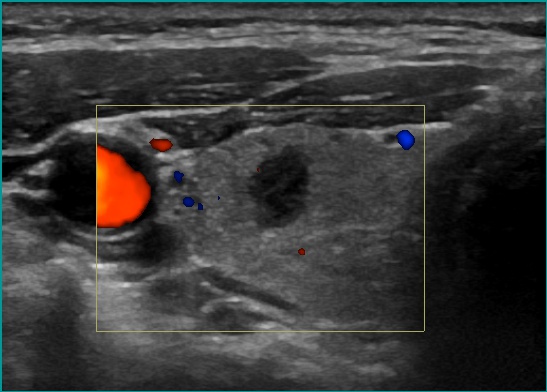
Thyroid and neck sonography.
Image 1: Colour flow Doppler, transverse.
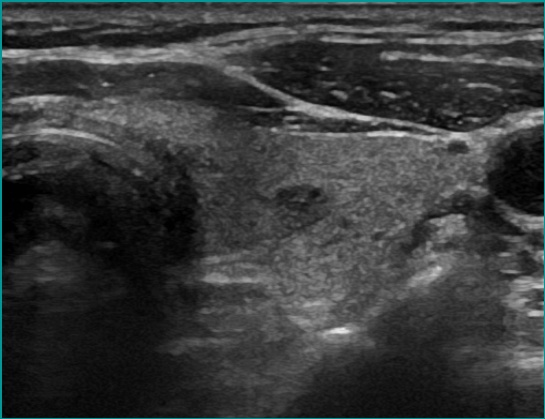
Image 2: B-mode, transverse.
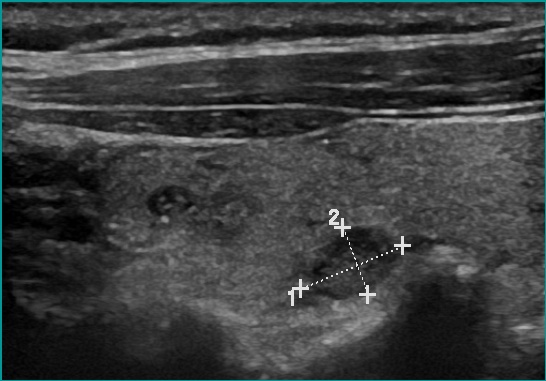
Image 3: B-mode, longitudinal, with calipers.
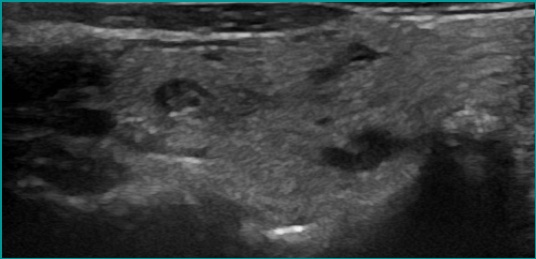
Image 4: B-mode.
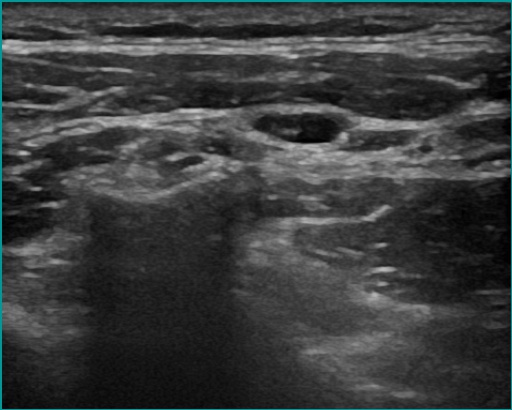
Image 5: B-mode.
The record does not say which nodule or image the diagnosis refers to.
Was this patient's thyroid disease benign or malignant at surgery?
The thyroid tissue removed at surgery was malignant on histology.